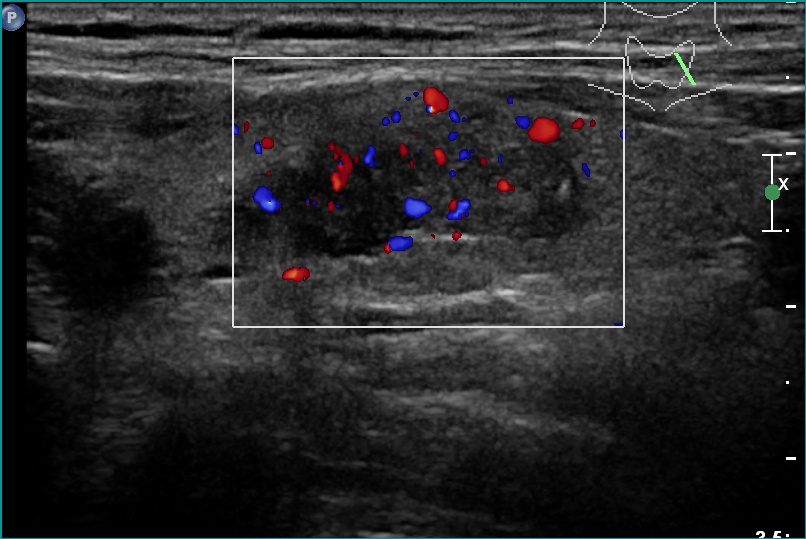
Thyroid sonography.
Image 1: Colour Doppler.
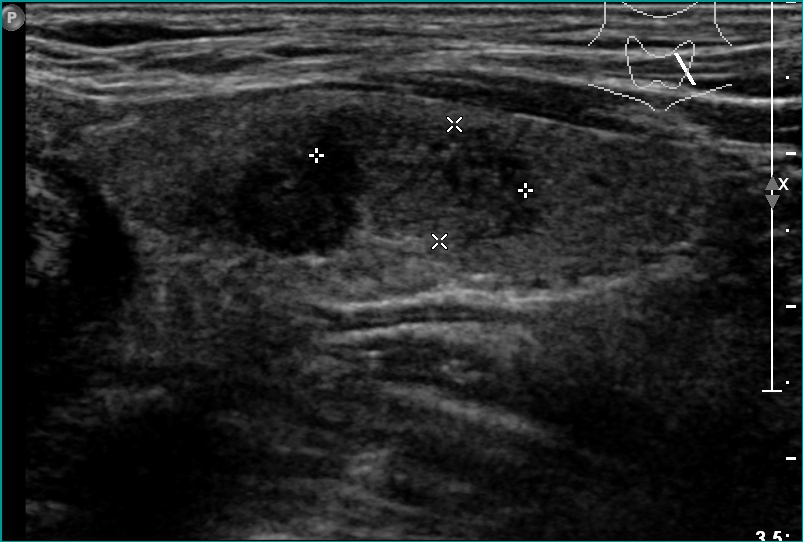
Image 2: B-mode, longitudinal, with calipers.
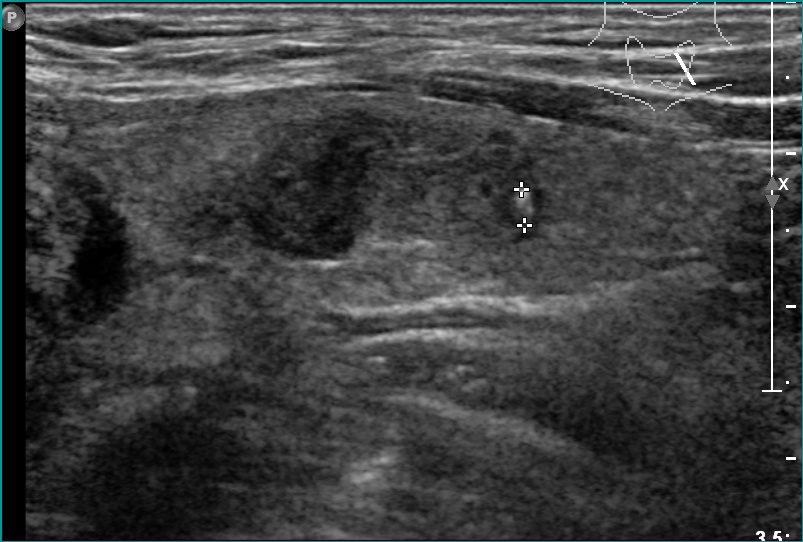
Image 3: B-mode, longitudinal, with calipers.
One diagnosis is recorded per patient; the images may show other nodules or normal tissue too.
The thyroid tissue removed at surgery was malignant on histology.